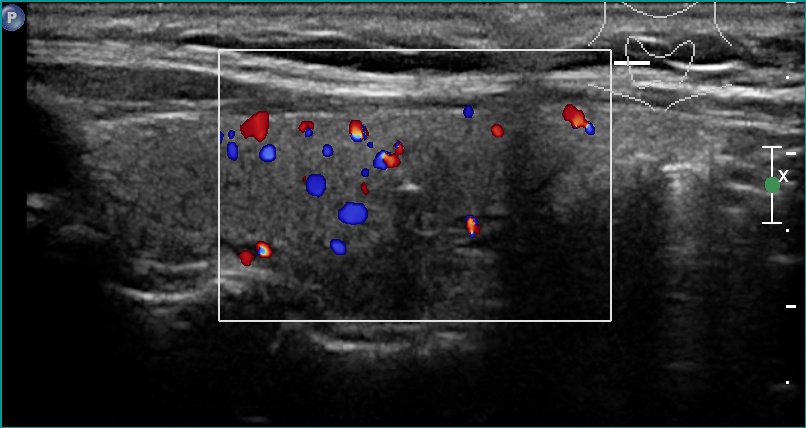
Ultrasound of the thyroid and neck.
Image 1: Colour Doppler.
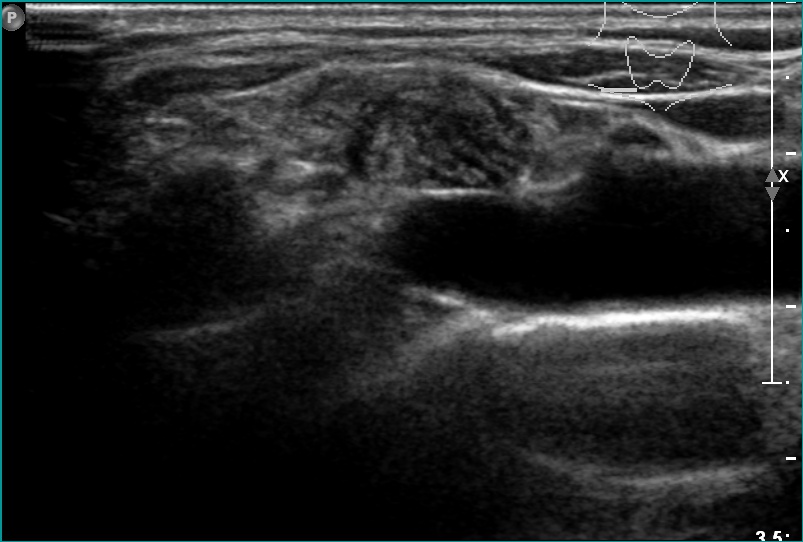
Image 2: Grey-scale.
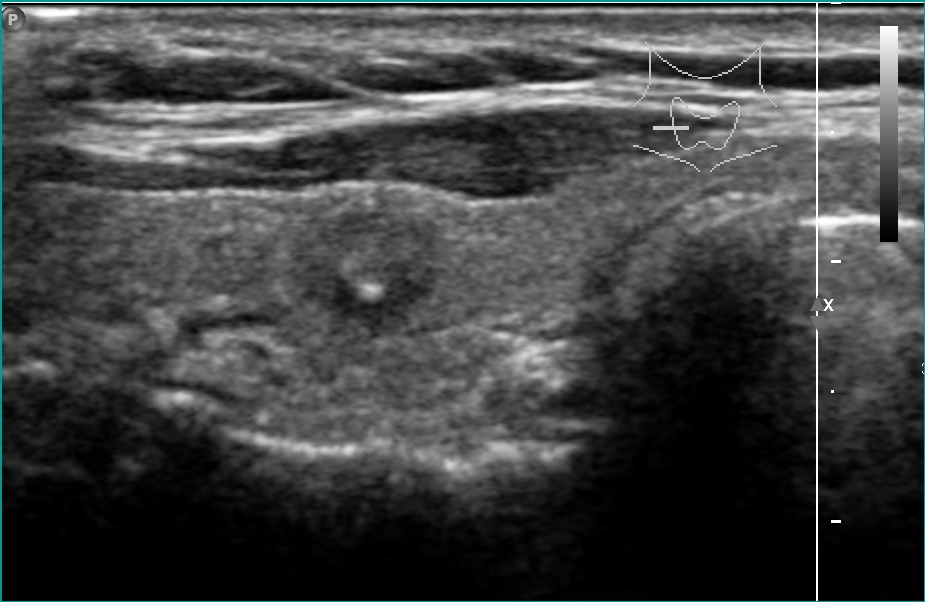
Image 3: Grey-scale, transverse.
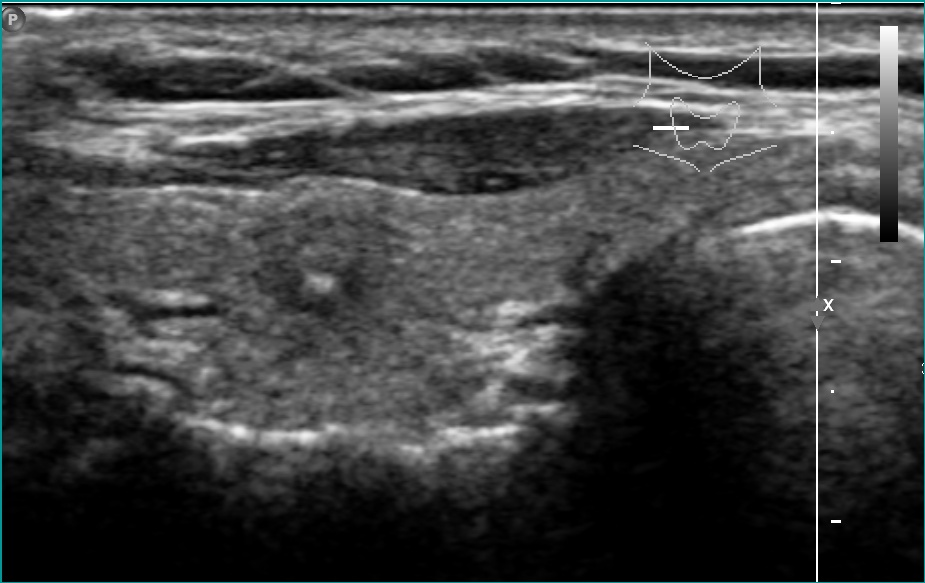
Image 4: Grey-scale, transverse.
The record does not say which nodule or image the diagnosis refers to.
Surgical histology: benign.